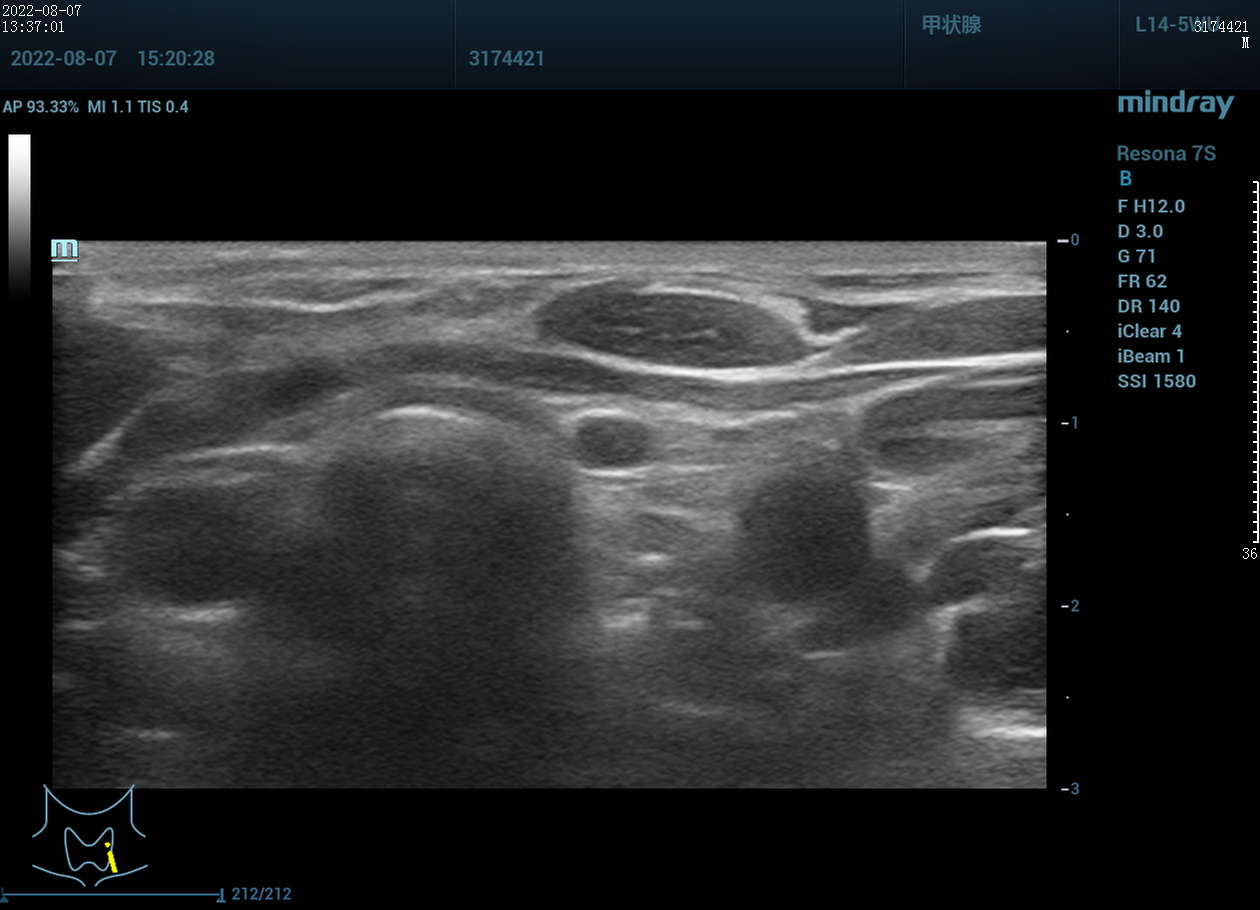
Ultrasound of the thyroid and neck.
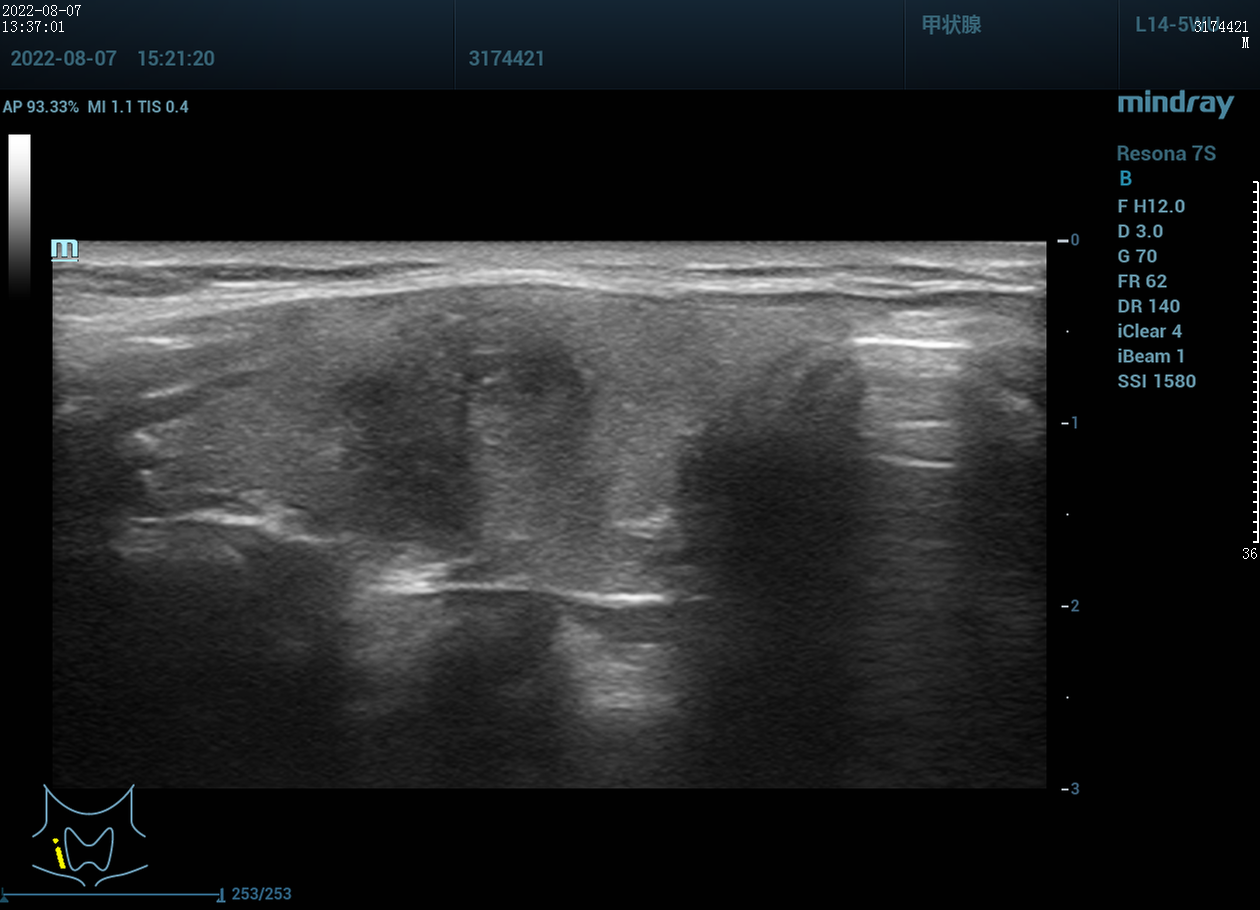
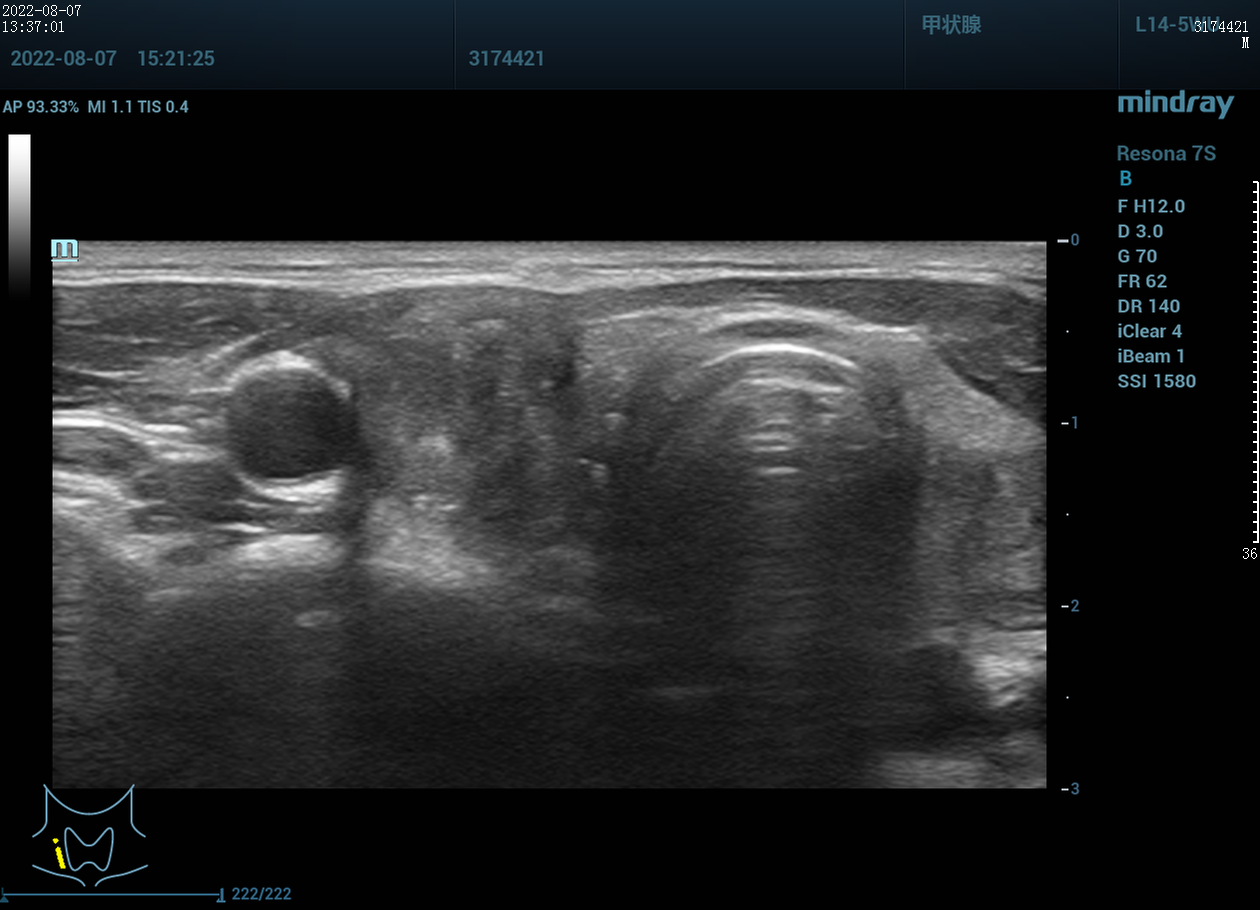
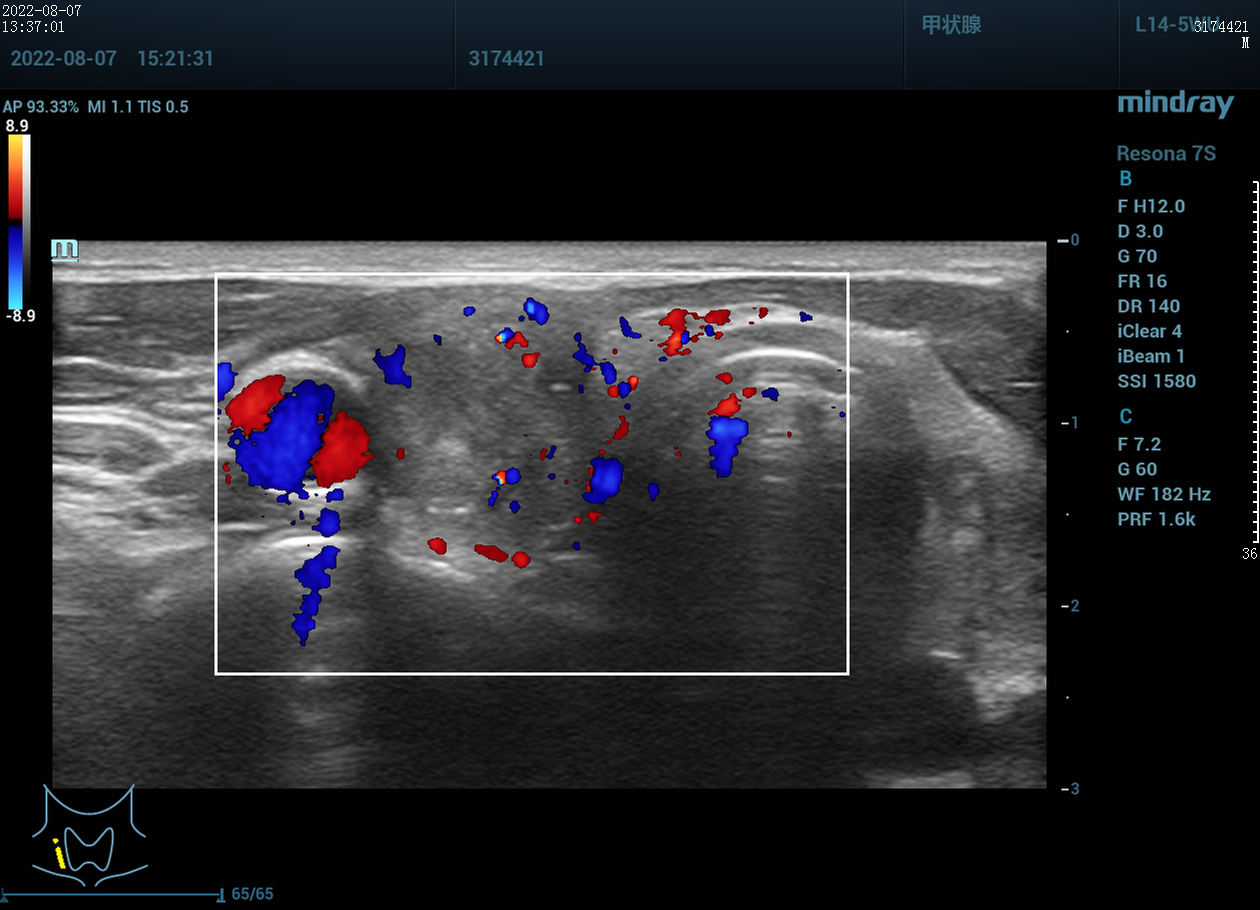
B-mode: images 1, 2 and 3. Colour Doppler: image 4. Longitudinal: image 2. No calipers are shown.
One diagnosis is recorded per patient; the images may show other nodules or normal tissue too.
Pathology outcome: malignant.